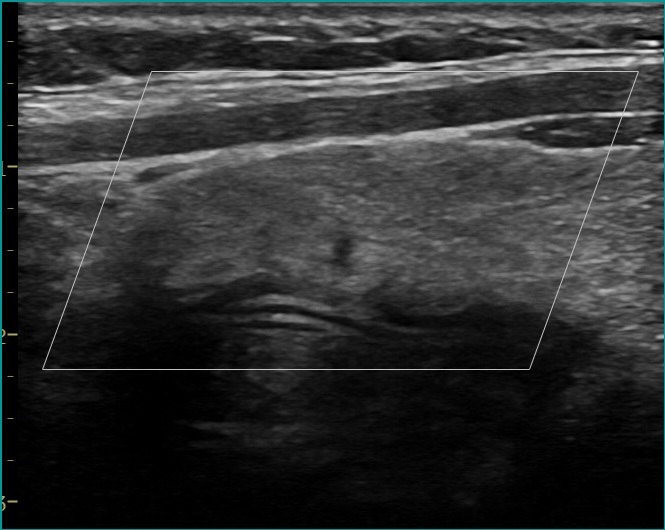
Thyroid sonography.
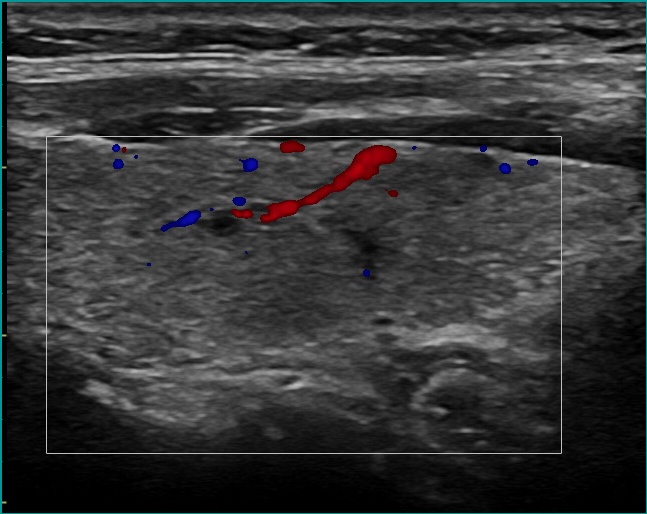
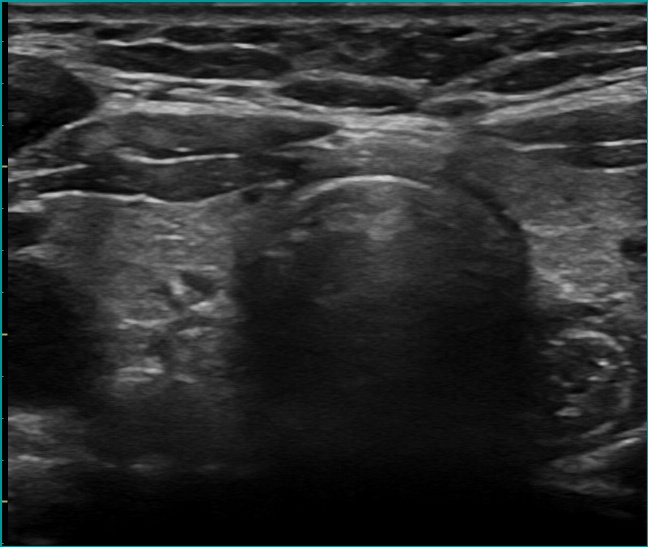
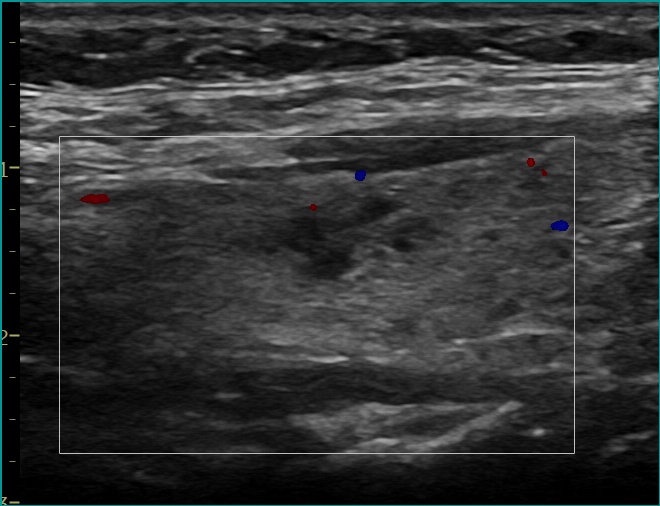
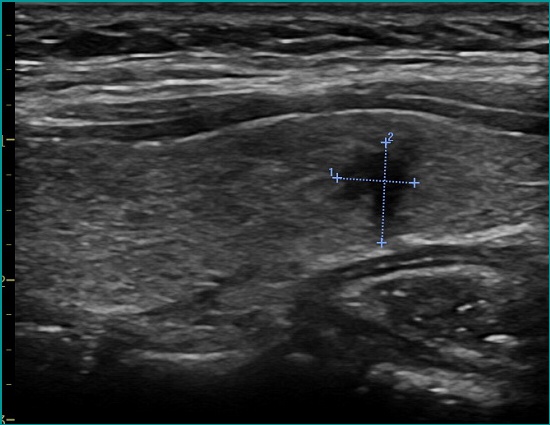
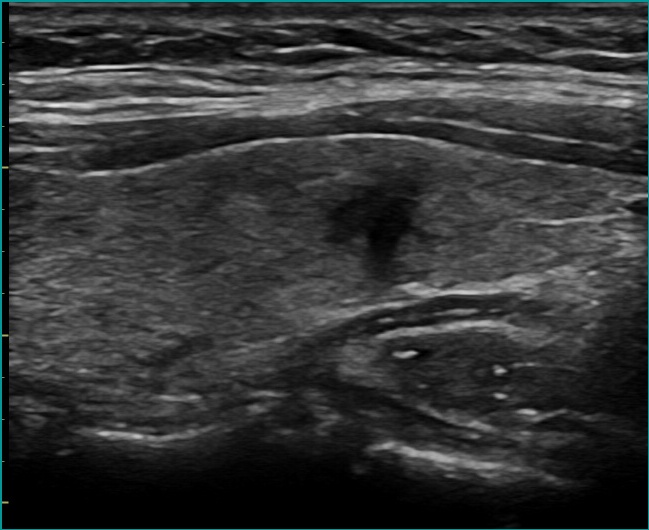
Grey-scale: images 3, 5 and 6. Colour flow Doppler: image 2. Doppler mode: images 1 and 4. Transverse: image 3. Longitudinal: images 1, 2, 4, 5 and 6. Calipers on image 5.
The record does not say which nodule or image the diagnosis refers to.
Pathology after thyroid surgery: malignant.